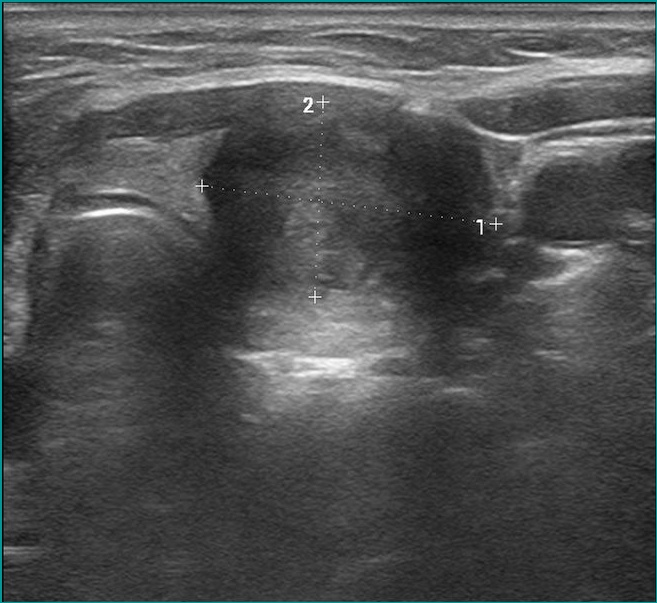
Thyroid sonography.
Image 1: Grey-scale, transverse, calipers placed.
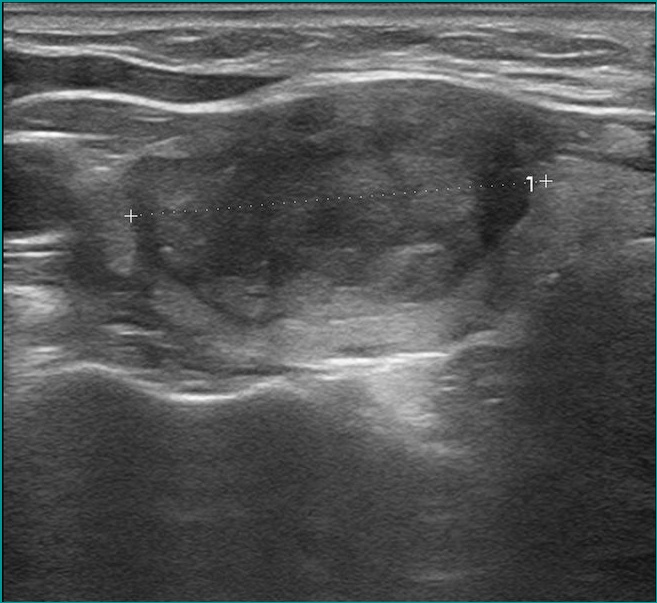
Image 2: Grey-scale, longitudinal, calipers placed.
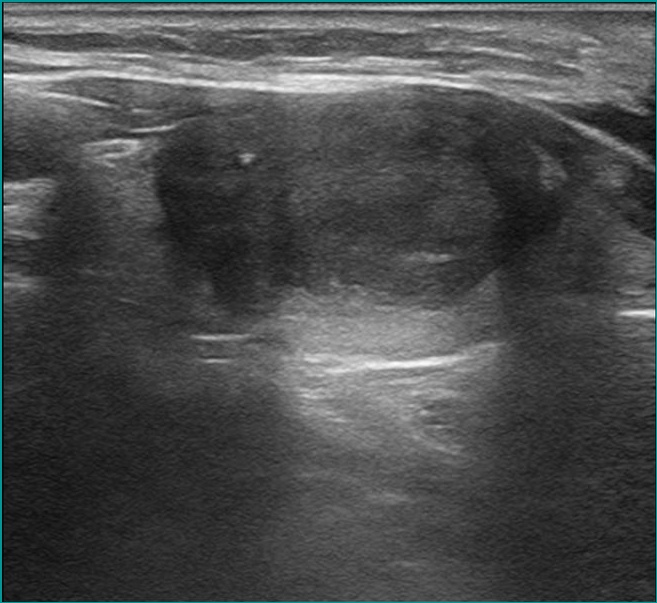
Image 3: Grey-scale.
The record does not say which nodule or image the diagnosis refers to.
Pathology outcome: malignant.